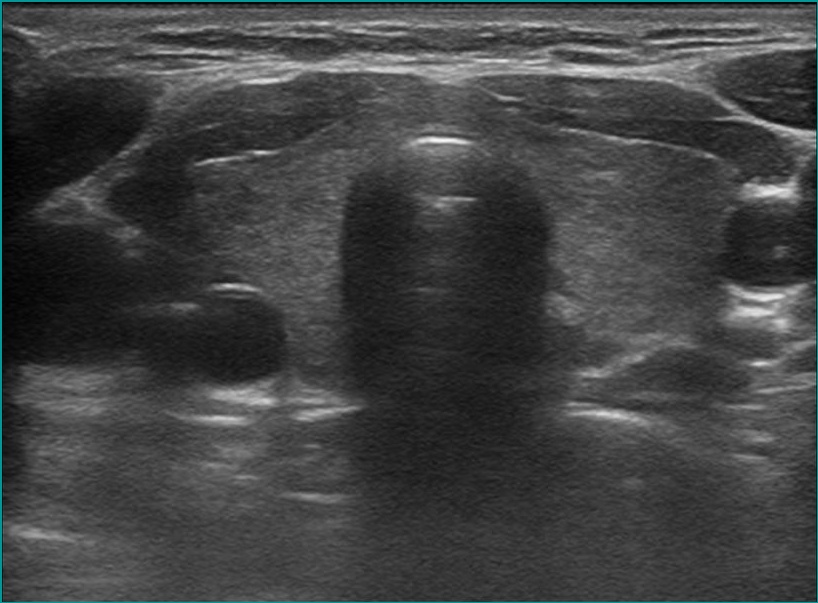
Ultrasound of the thyroid and neck.
Image 1: Grey-scale, transverse.
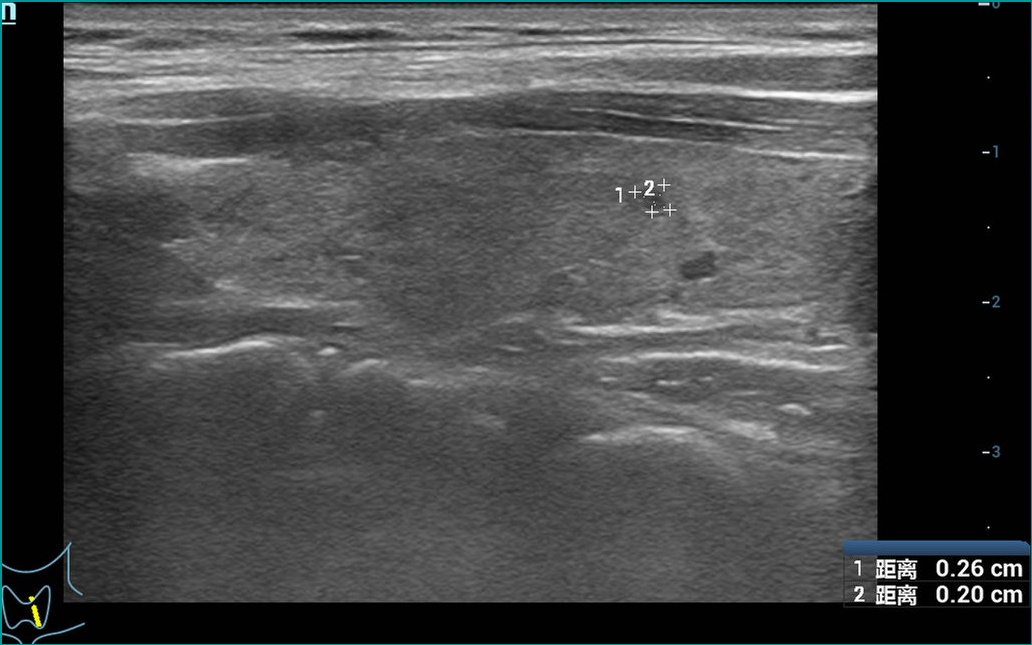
Image 2: Grey-scale, longitudinal, calipers placed.
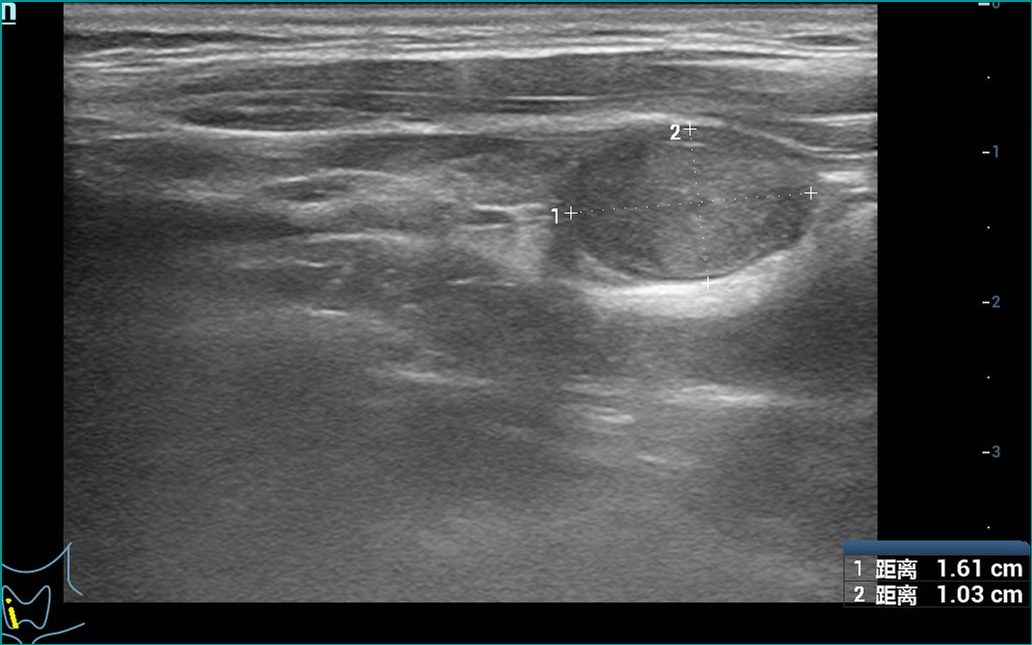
Image 3: Grey-scale, calipers placed.
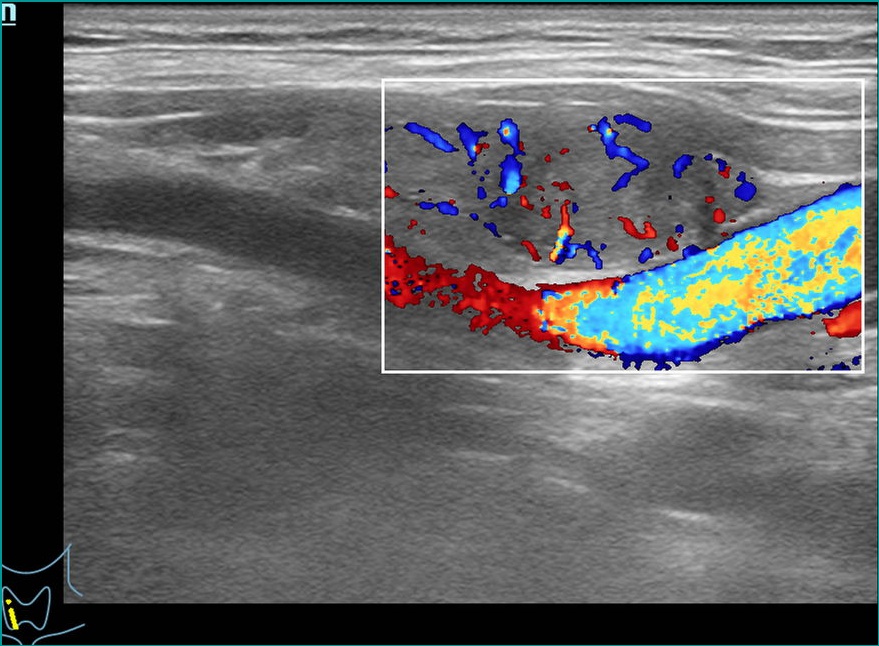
Image 4: Colour flow Doppler.
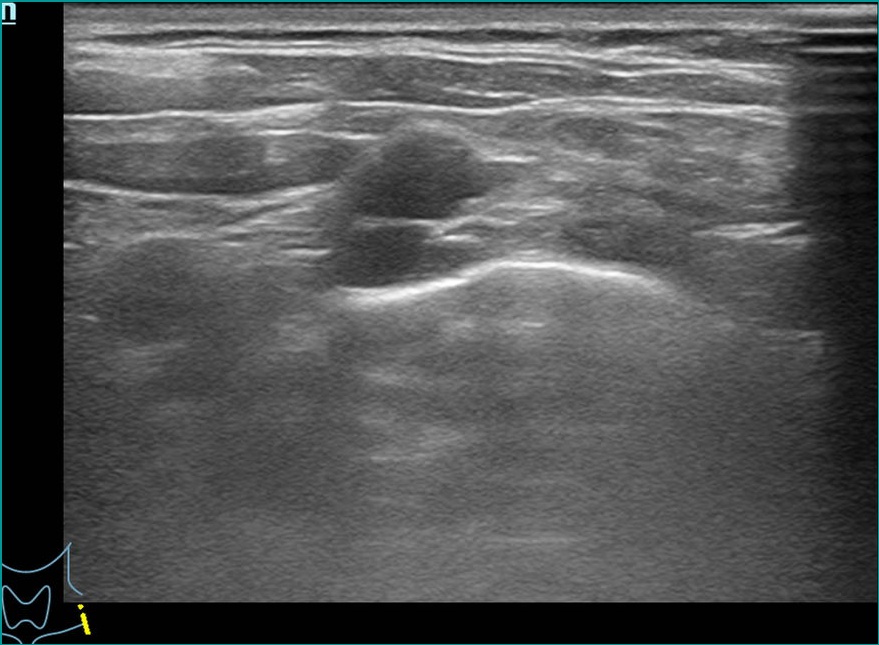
Image 5: Grey-scale.
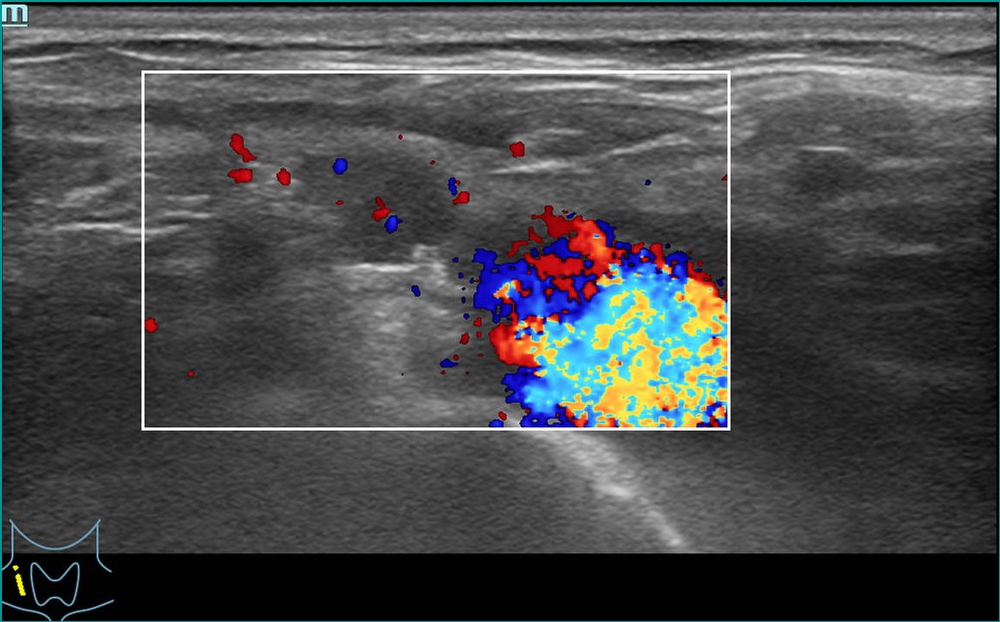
Image 6: Colour flow Doppler.
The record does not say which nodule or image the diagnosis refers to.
The thyroid tissue removed at surgery was malignant on histology.